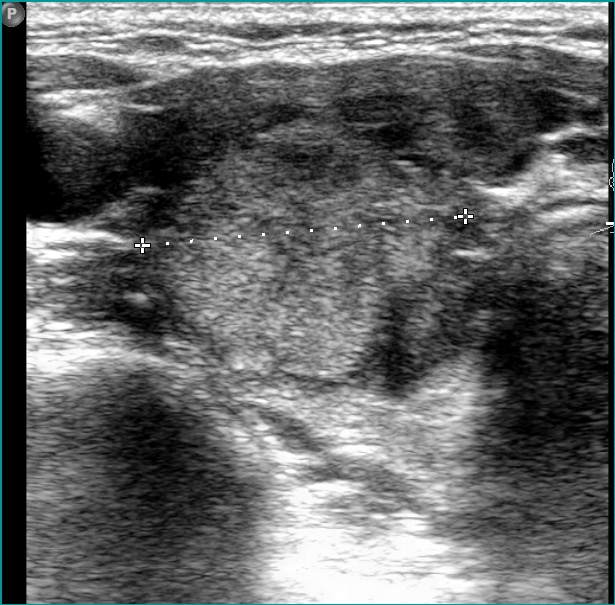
Neck ultrasound for thyroid disease.
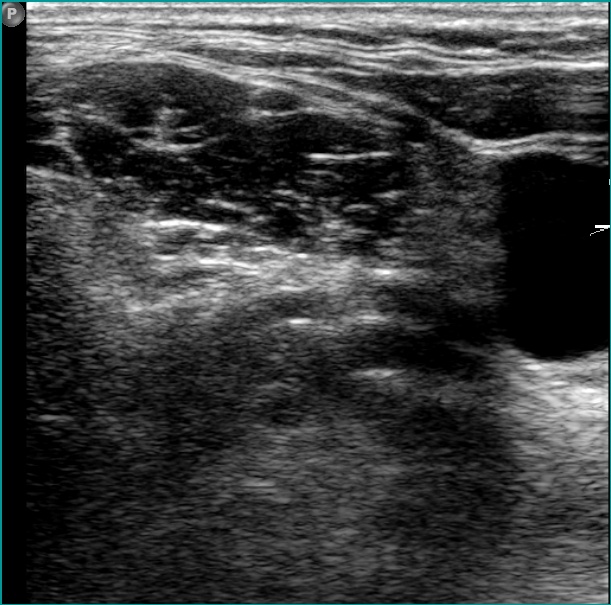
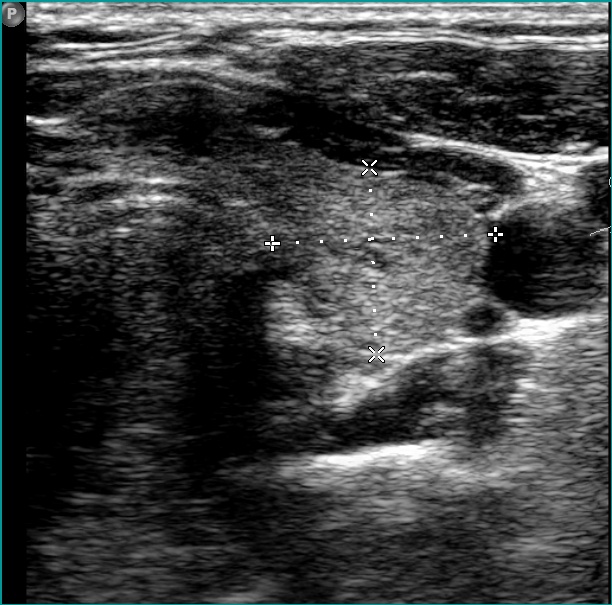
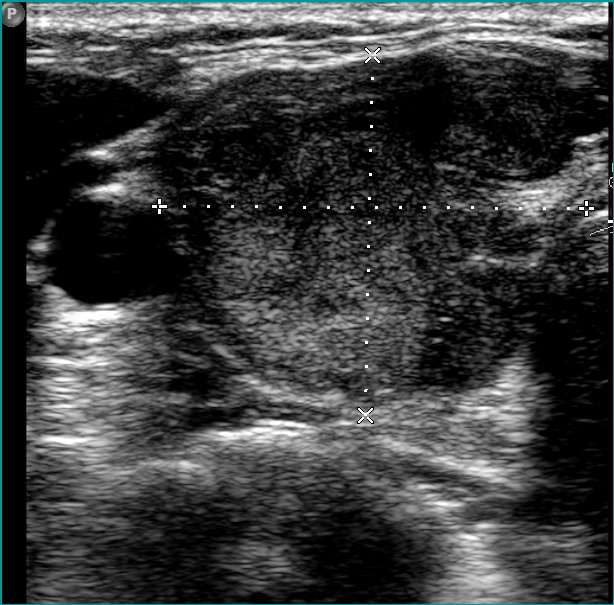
B-mode: all images. Transverse: images 3 and 4. Calipers on images 1, 3 and 4.
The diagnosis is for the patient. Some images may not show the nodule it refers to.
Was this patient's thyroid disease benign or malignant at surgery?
The thyroid tissue removed at surgery was malignant on histology.